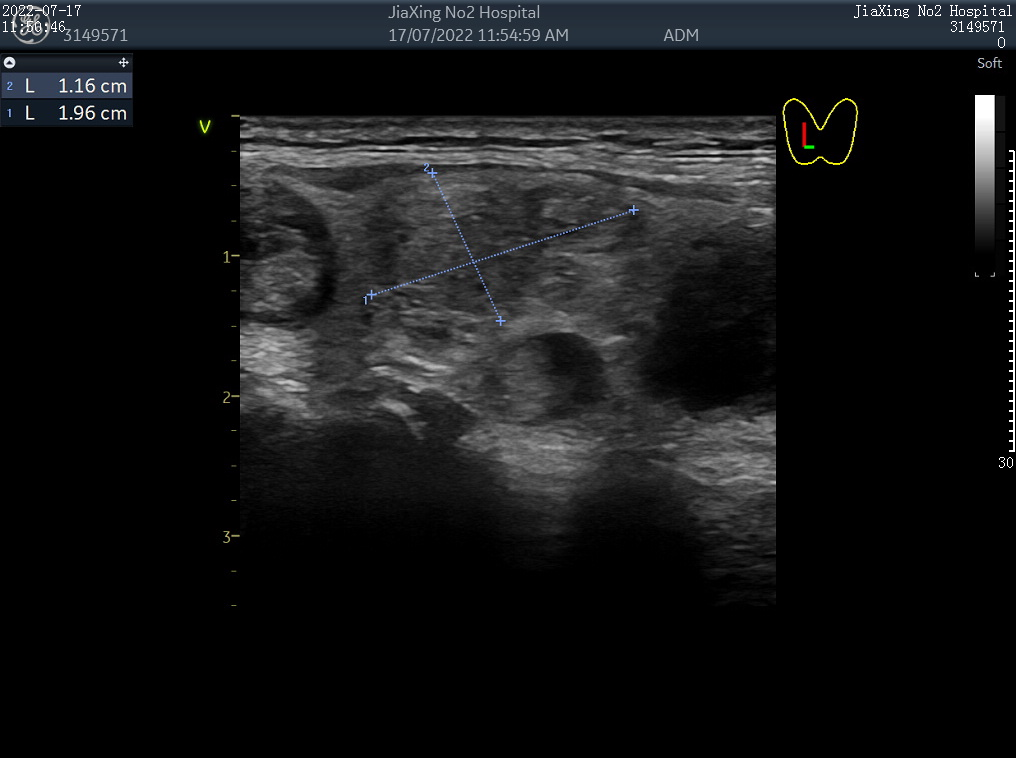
Neck ultrasound for thyroid disease.
Image 1: B-mode, with calipers.
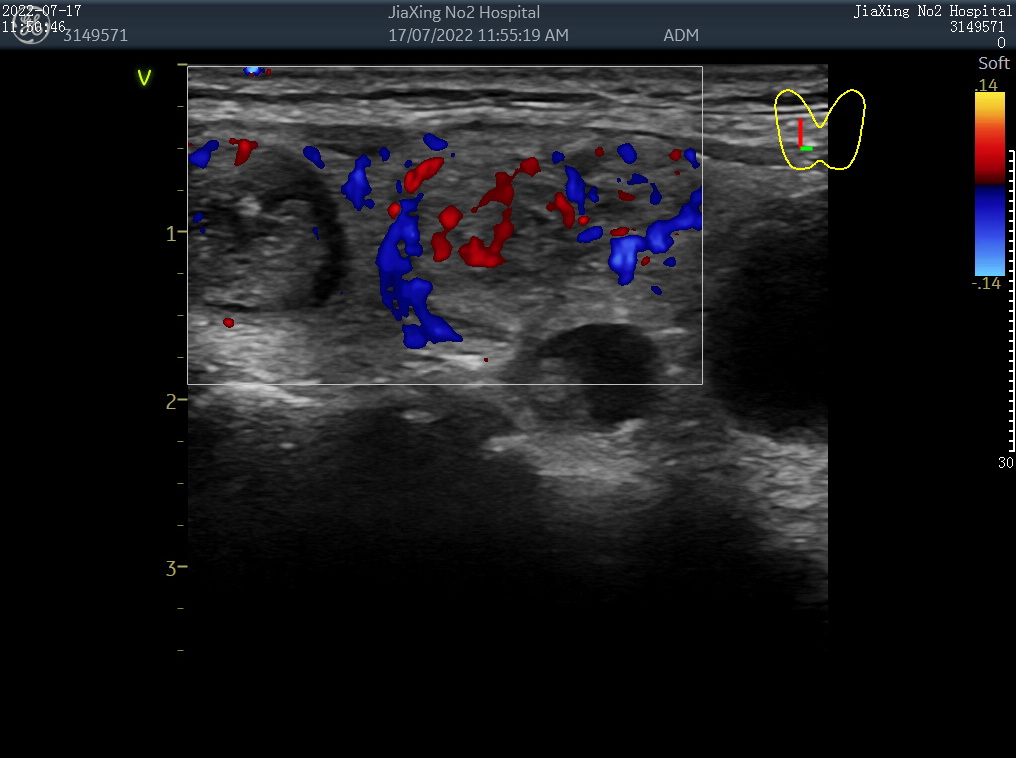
Image 2: Colour Doppler, longitudinal.
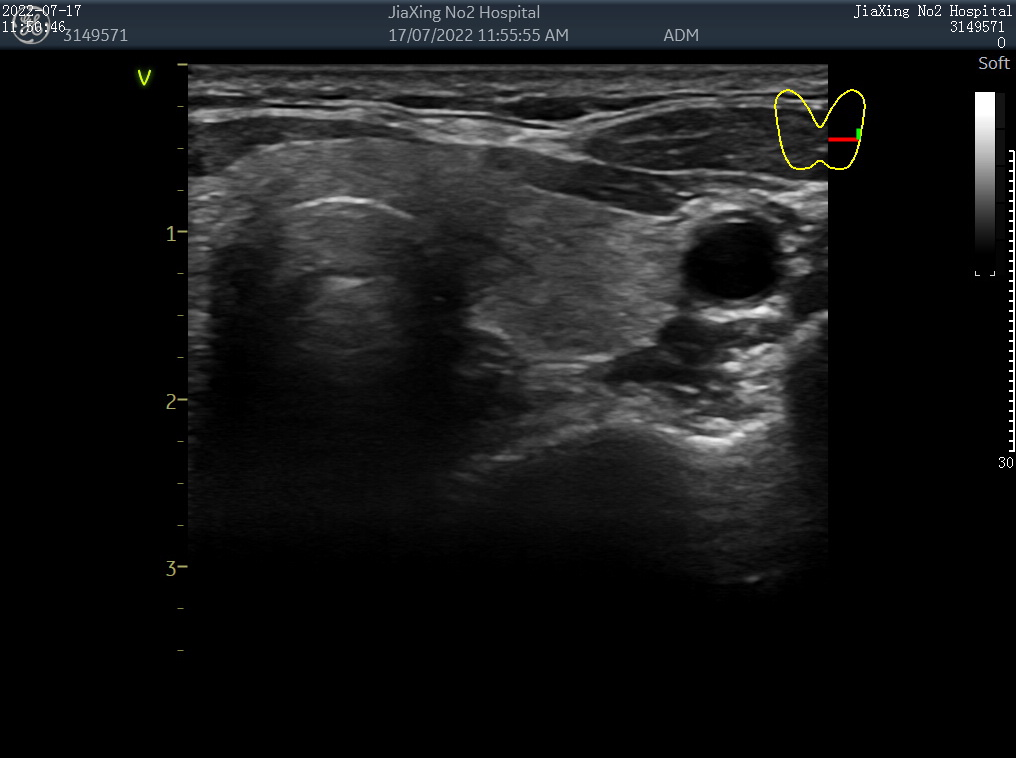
Image 3: B-mode, transverse.
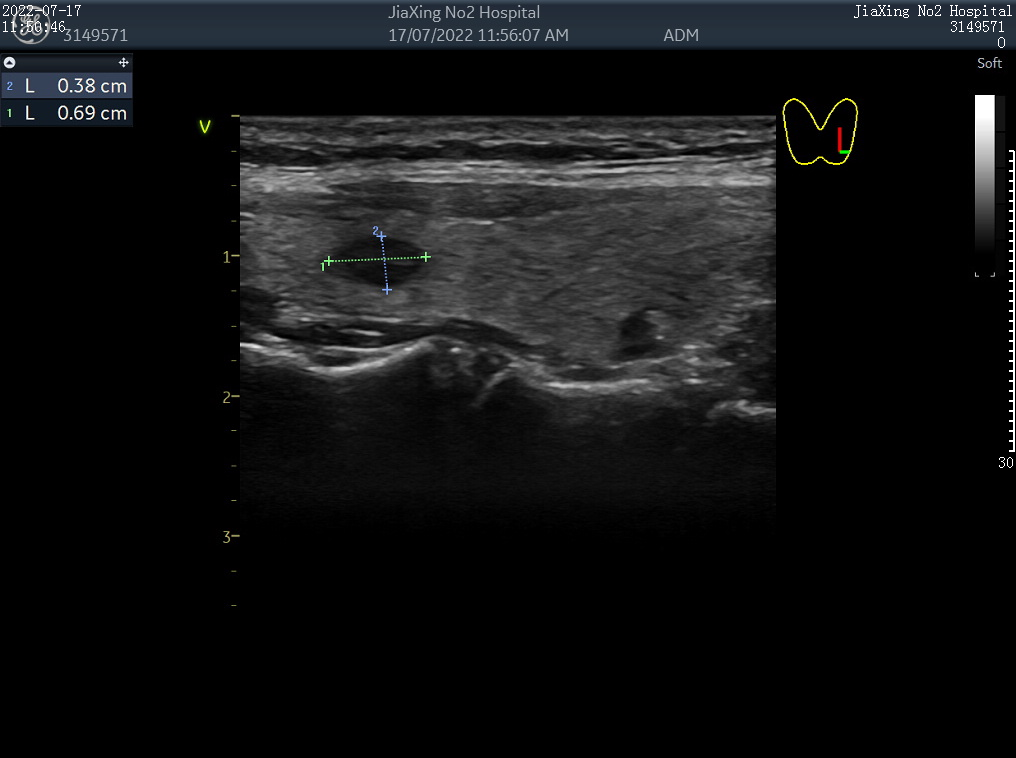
Image 4: B-mode, longitudinal, with calipers.
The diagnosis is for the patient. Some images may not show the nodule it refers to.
Pathology outcome: benign.